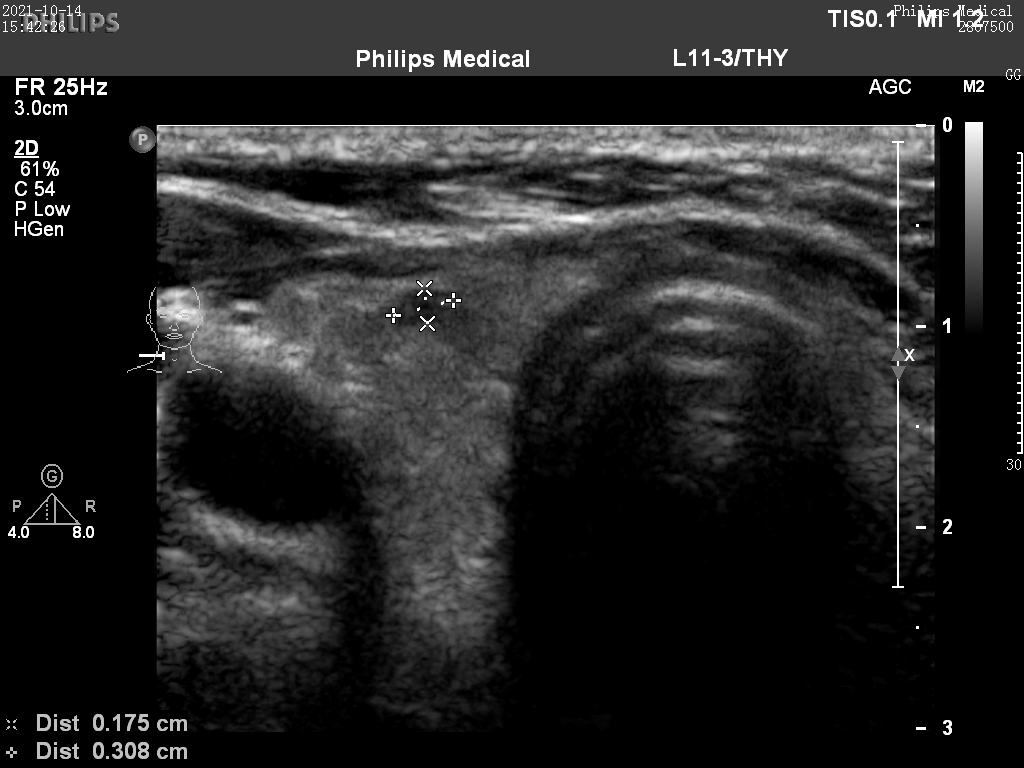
Ultrasound of the thyroid gland.
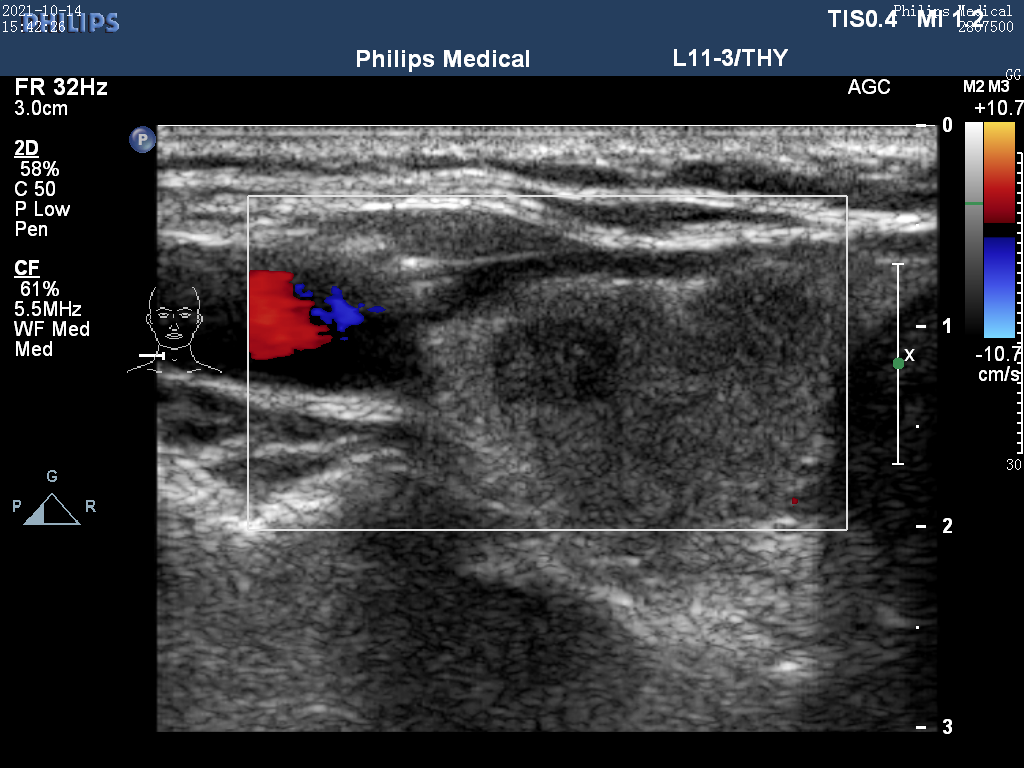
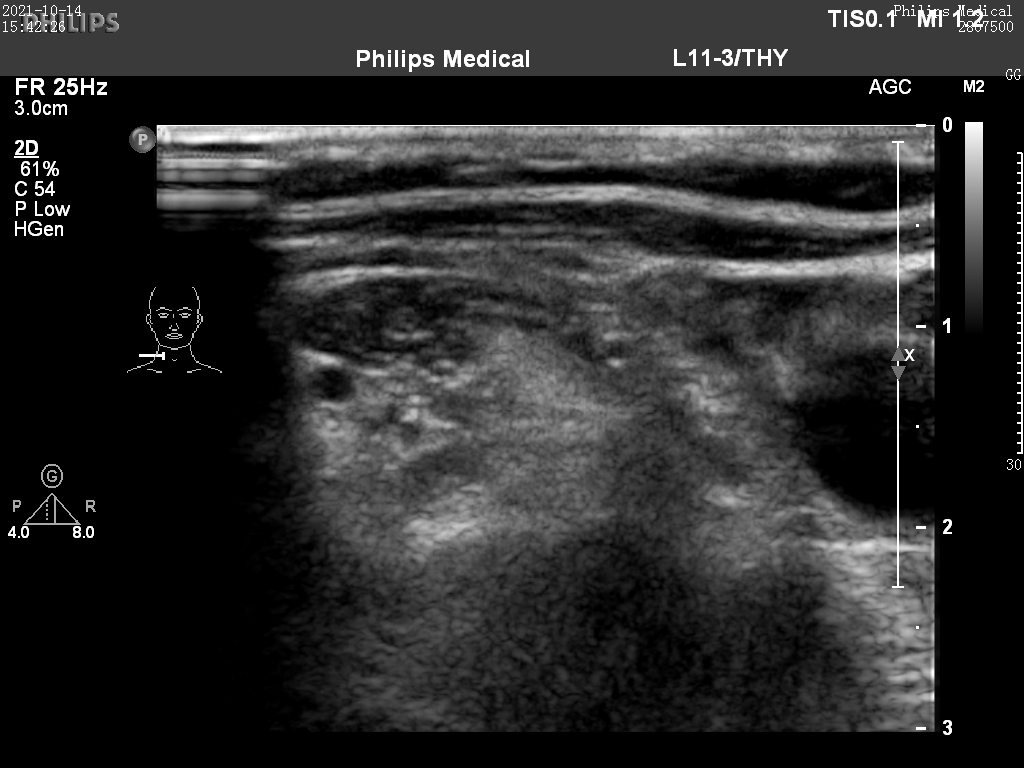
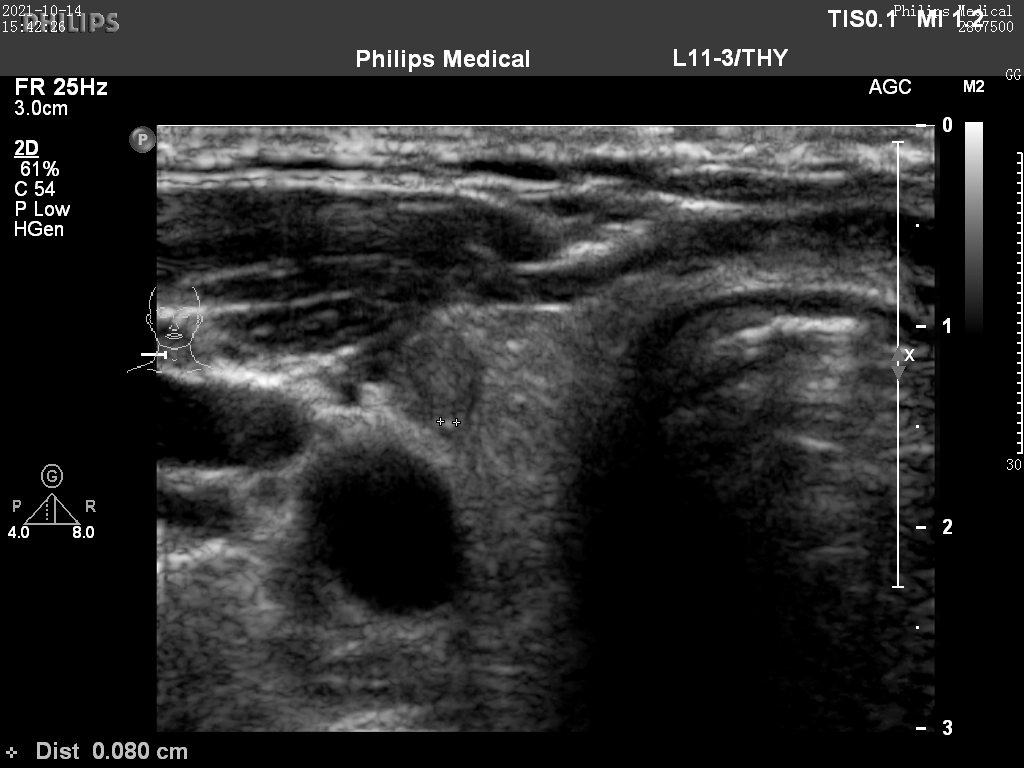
B-mode: images 1, 3 and 4. Colour flow Doppler: image 2. Transverse: images 1 and 4. Calipers on images 1 and 4.
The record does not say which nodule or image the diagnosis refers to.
Final histological diagnosis after thyroidectomy: malignant.